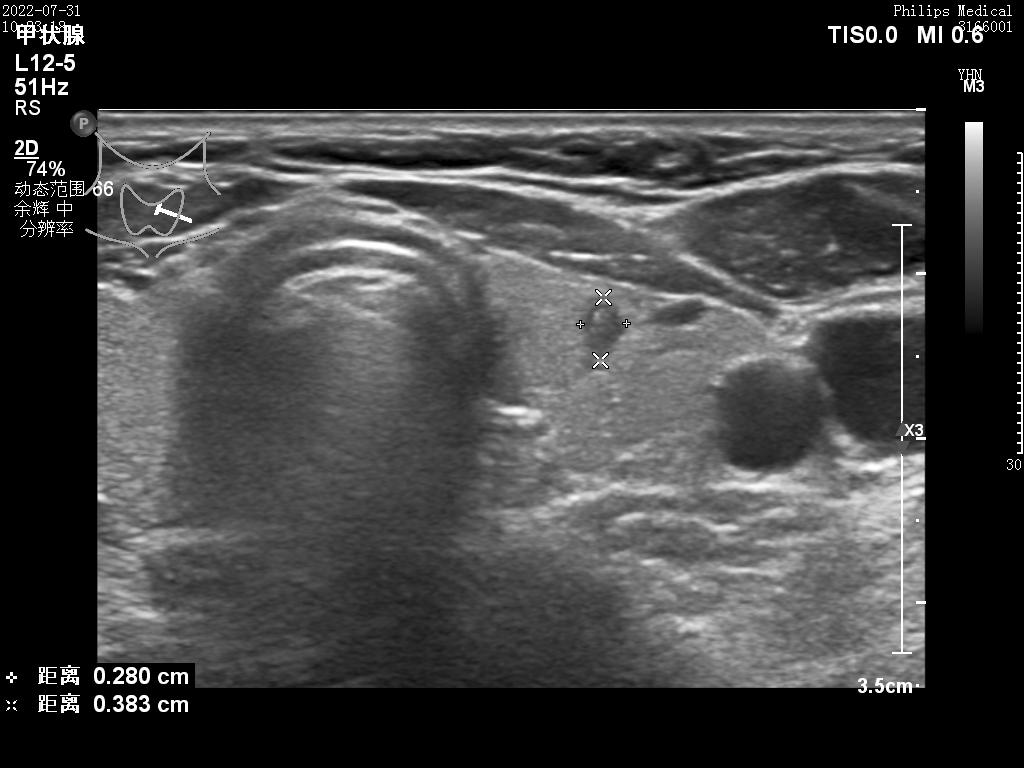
Thyroid and neck sonography.
Image 1: Grey-scale, transverse, calipers placed.
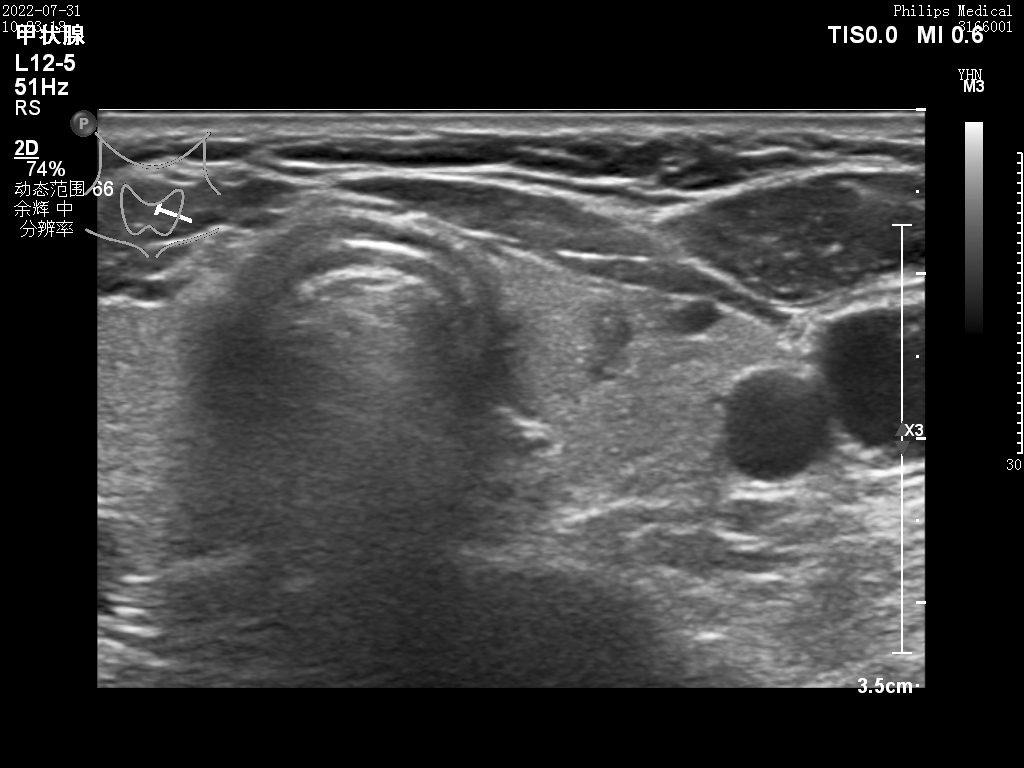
Image 2: Grey-scale, transverse.
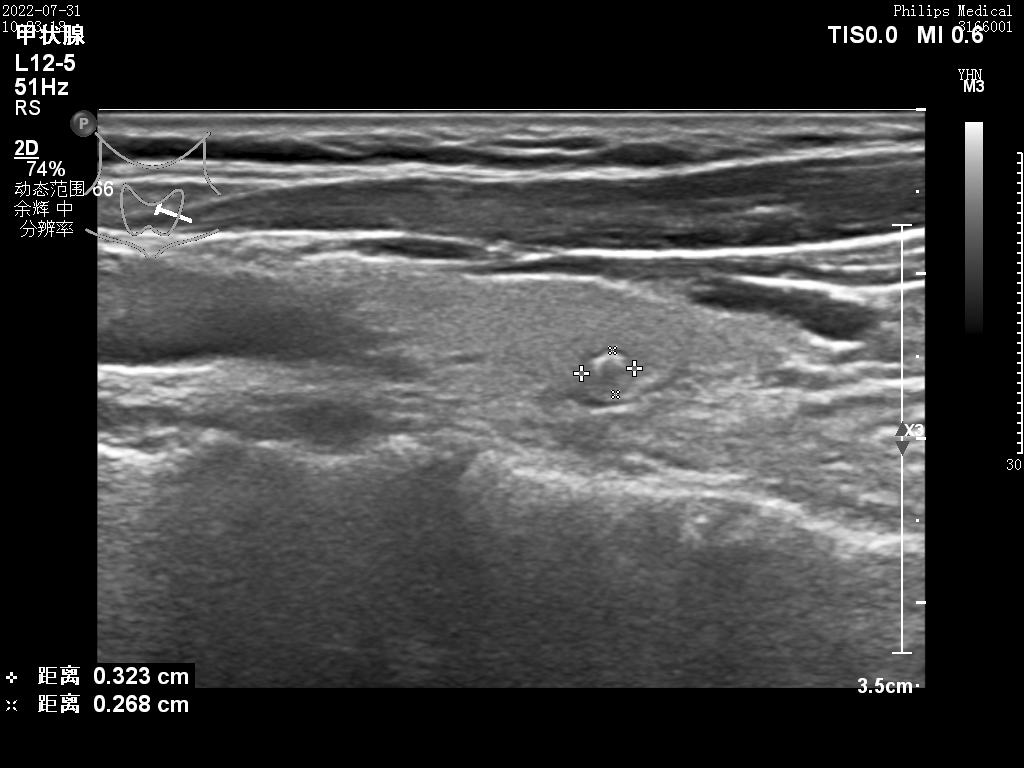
Image 3: Grey-scale, longitudinal, calipers placed.
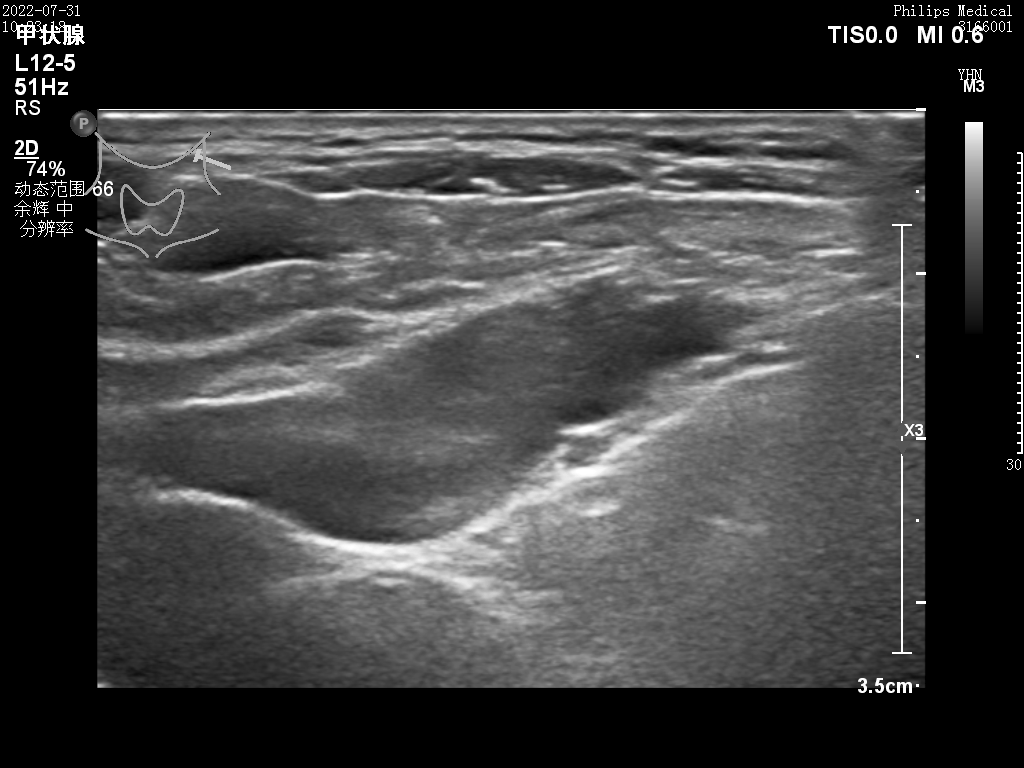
Image 4: Grey-scale.
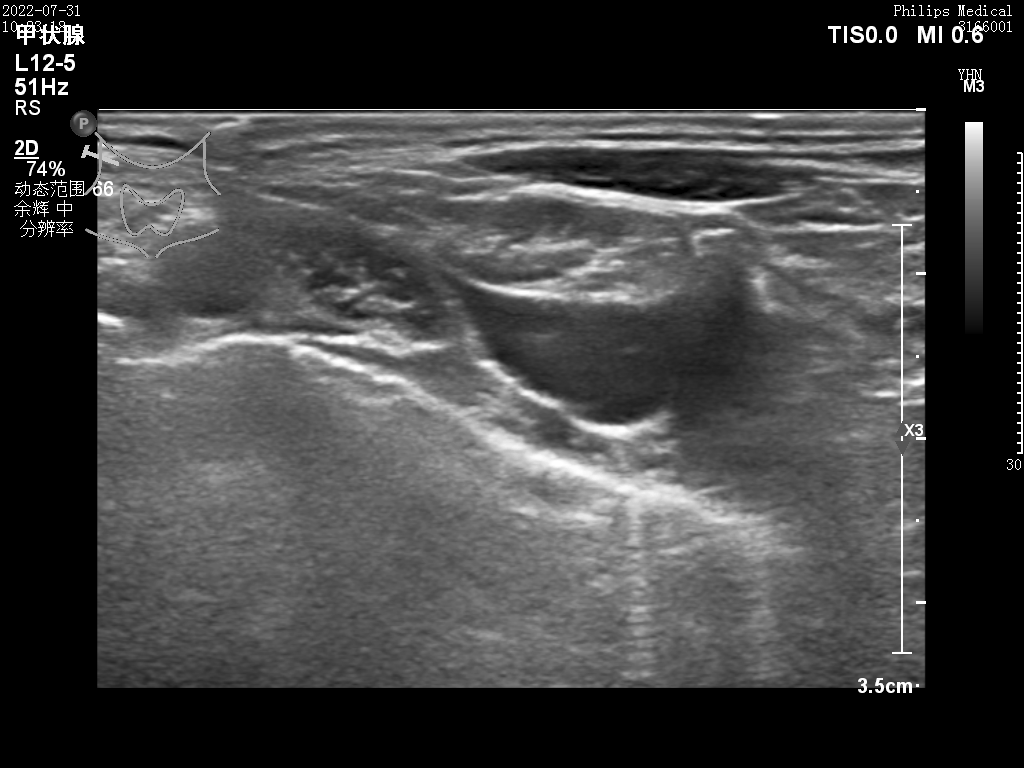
Image 5: Grey-scale.
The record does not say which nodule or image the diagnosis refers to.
Postoperative pathology: malignant.